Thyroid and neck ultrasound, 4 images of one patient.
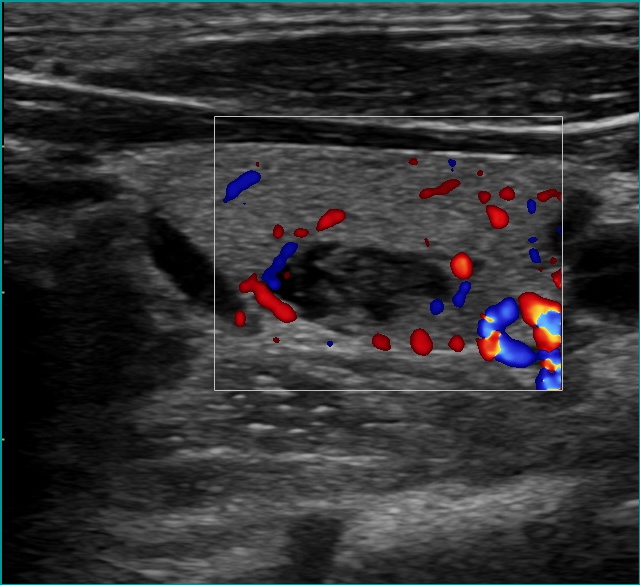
Image 1: Colour flow Doppler.
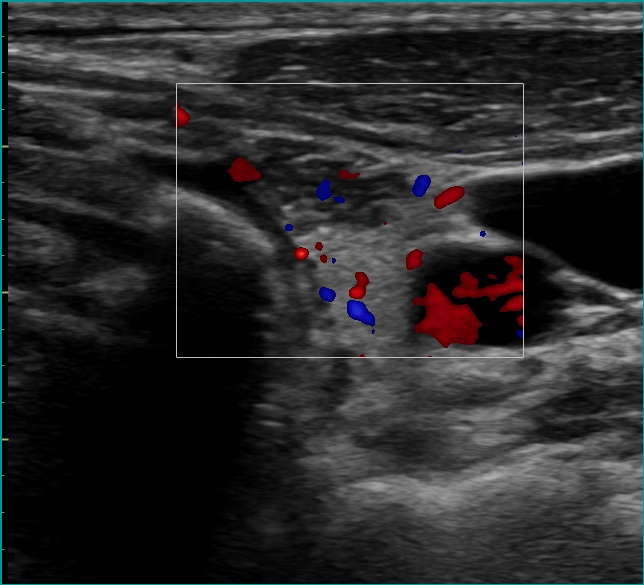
Image 2: Colour flow Doppler, transverse.
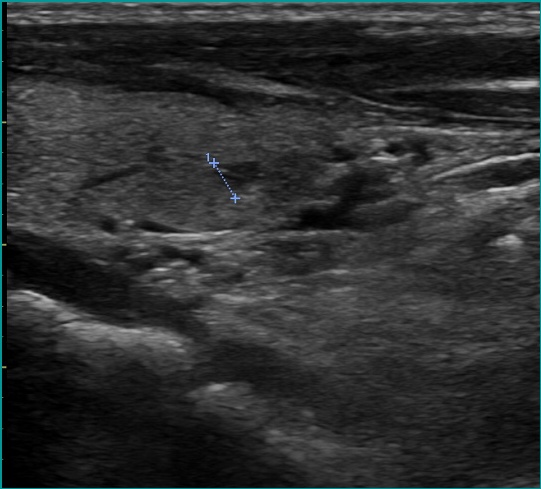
Image 3: B-mode, calipers placed.
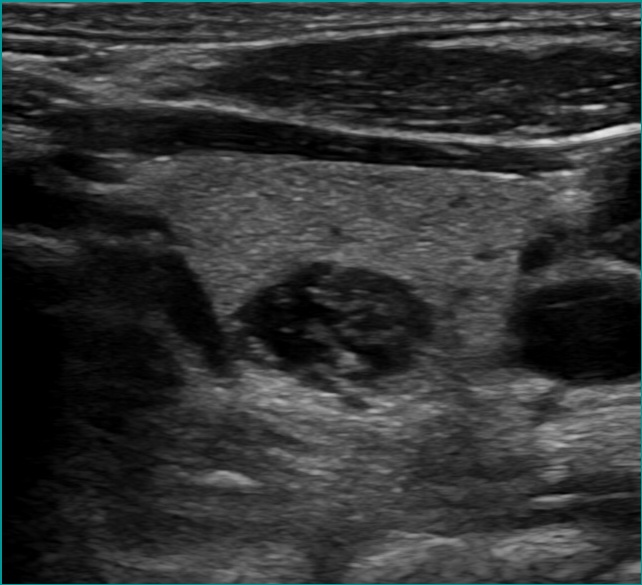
Image 4: B-mode.
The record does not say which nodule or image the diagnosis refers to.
The patient had thyroid surgery, and histology showed benign disease.